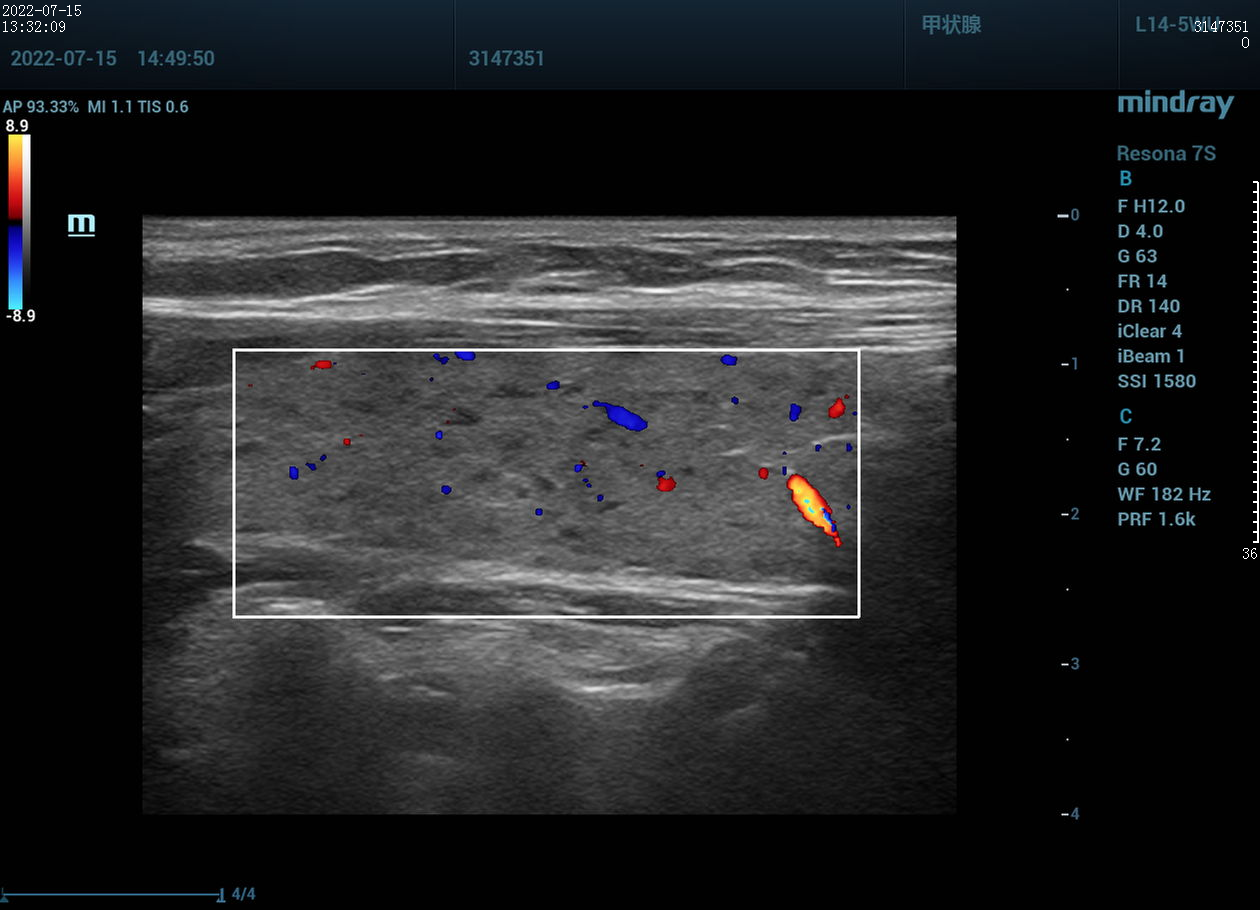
Thyroid ultrasound examination, with neck views.
Image 1: Colour flow Doppler, longitudinal.
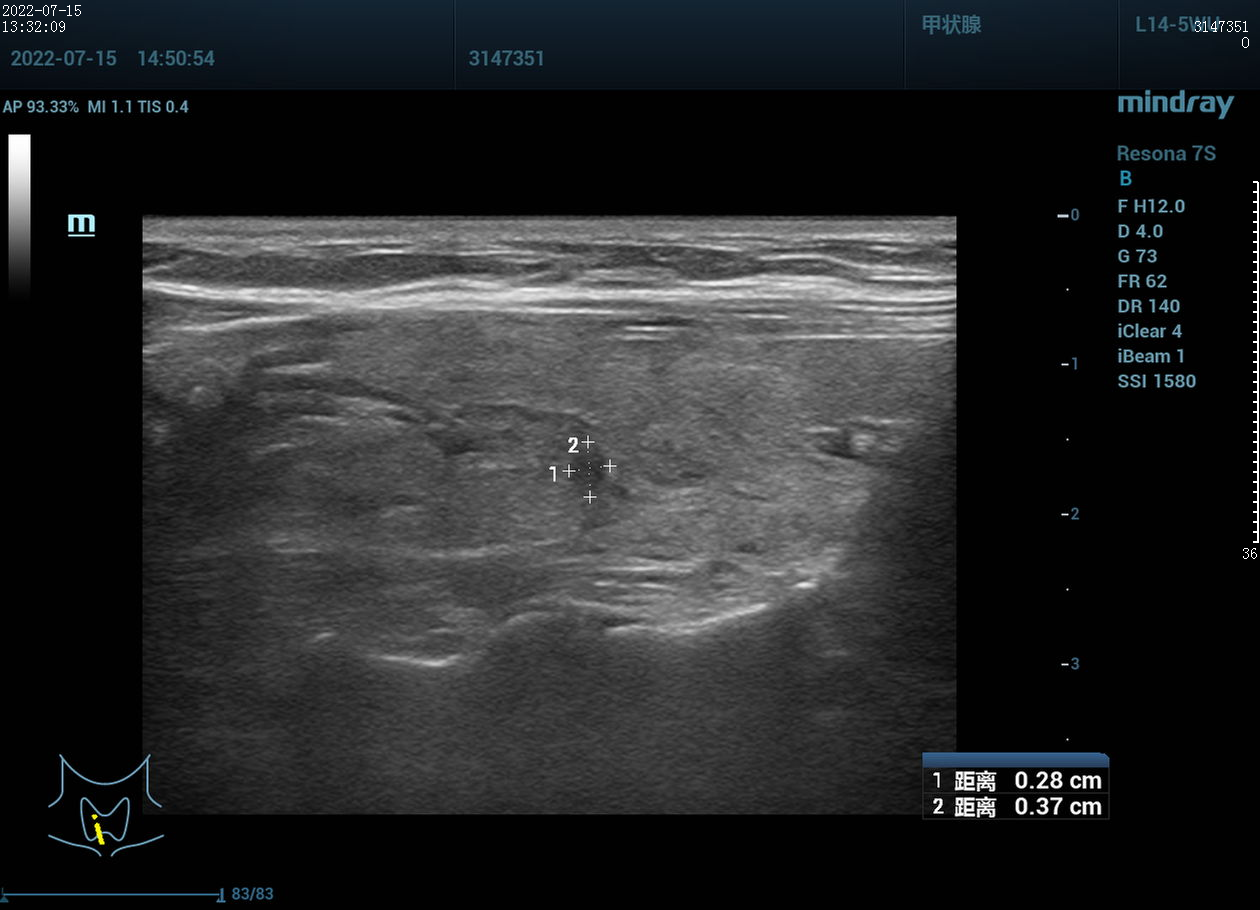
Image 2: Grey-scale, longitudinal, calipers placed.
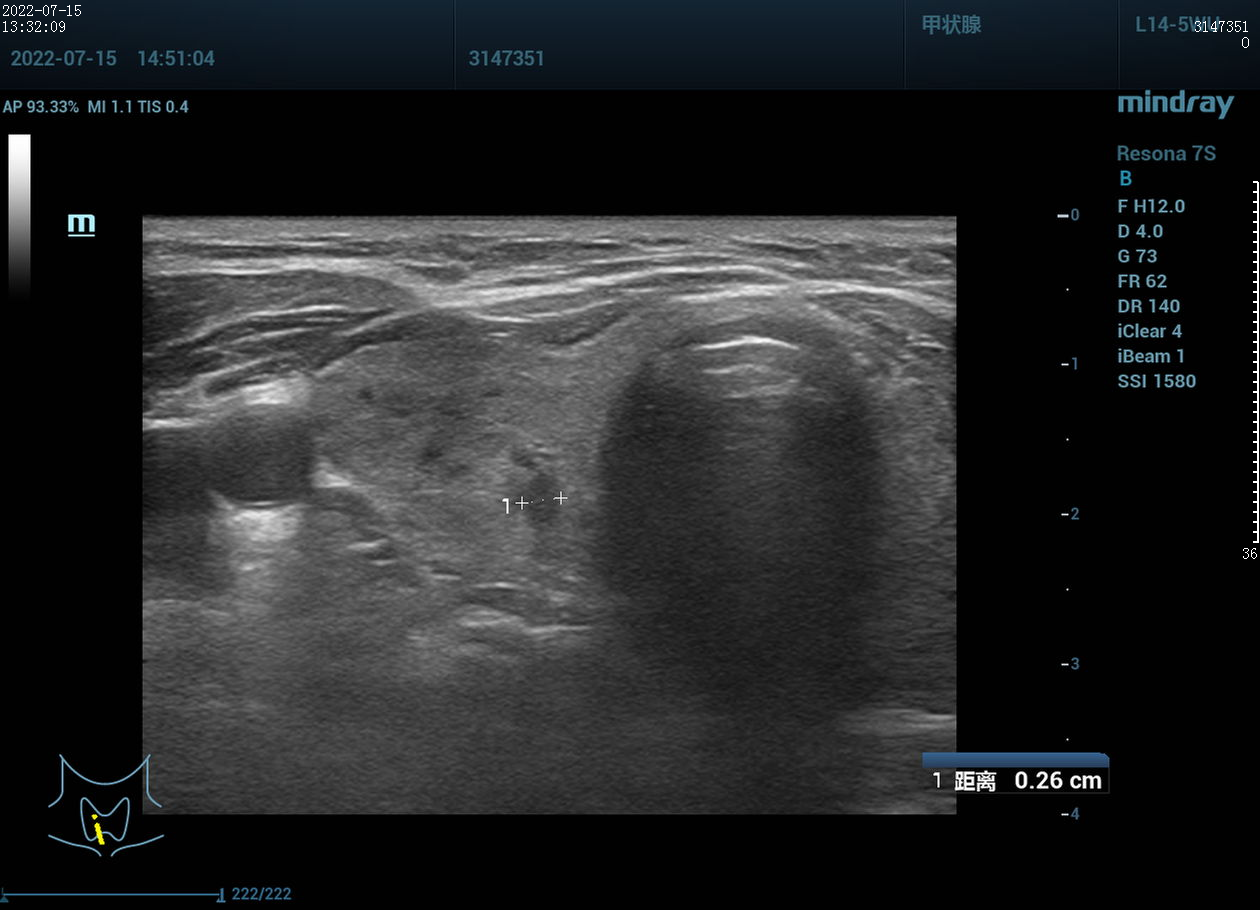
Image 3: Grey-scale, transverse, calipers placed.
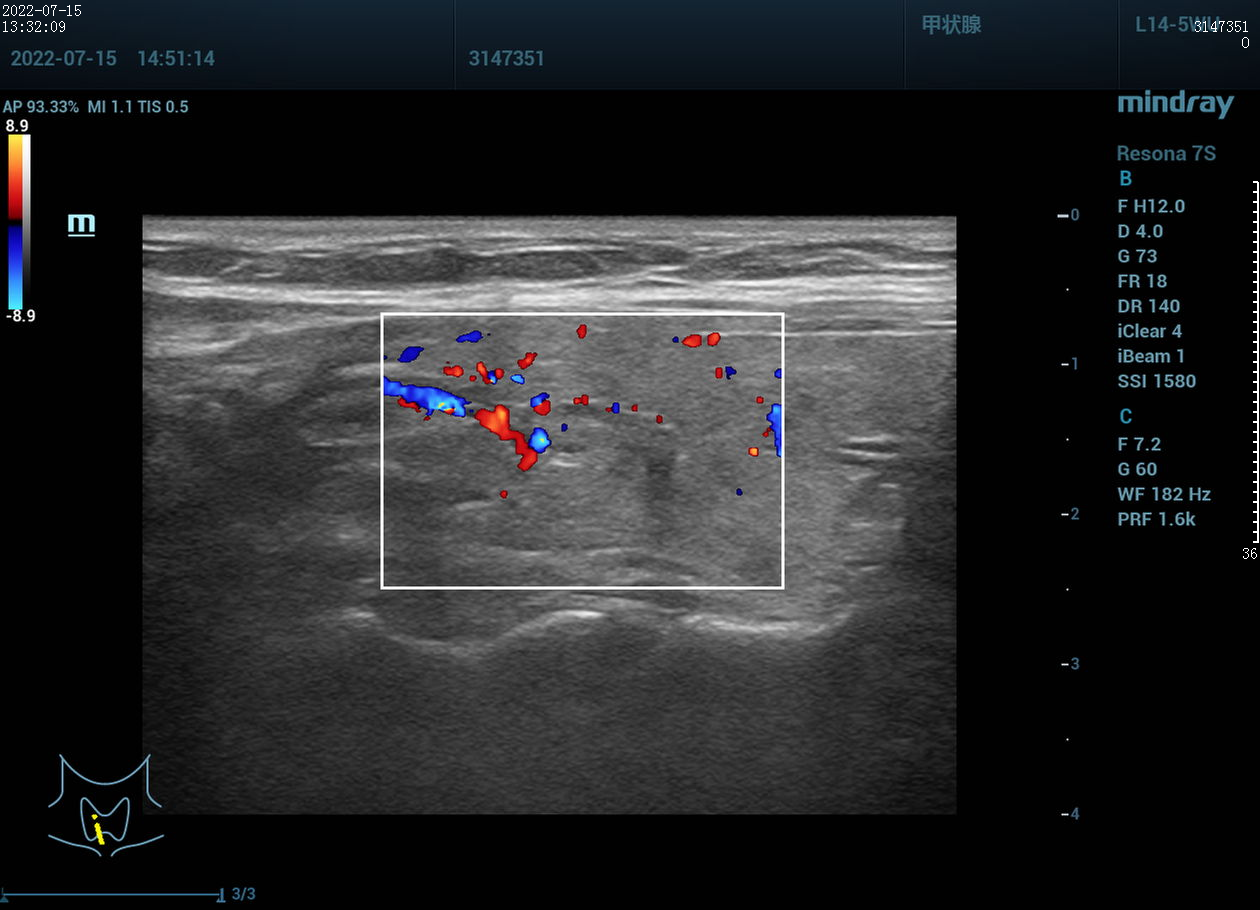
Image 4: Colour flow Doppler, longitudinal.
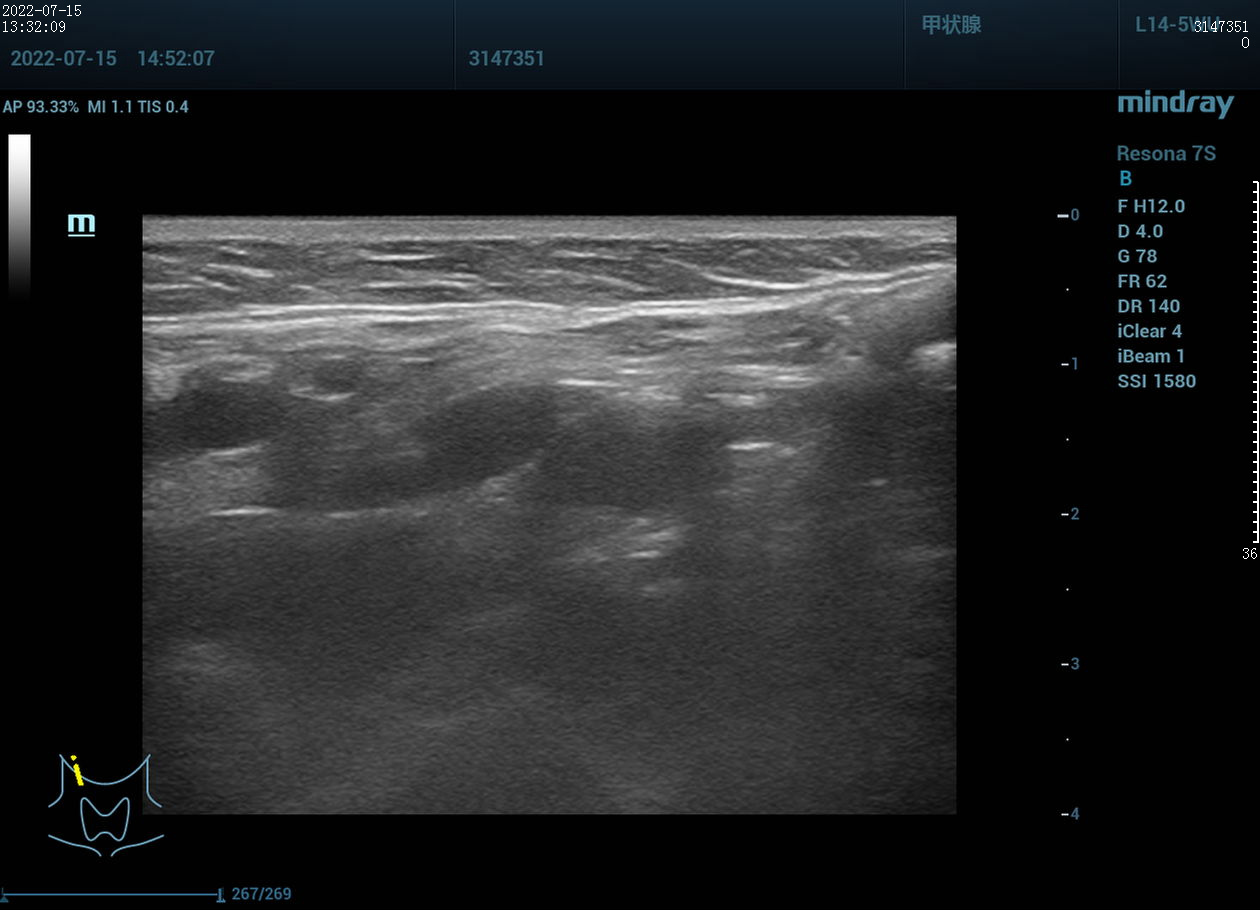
Image 5: Grey-scale.
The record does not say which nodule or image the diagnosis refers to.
Postoperative pathology: malignant.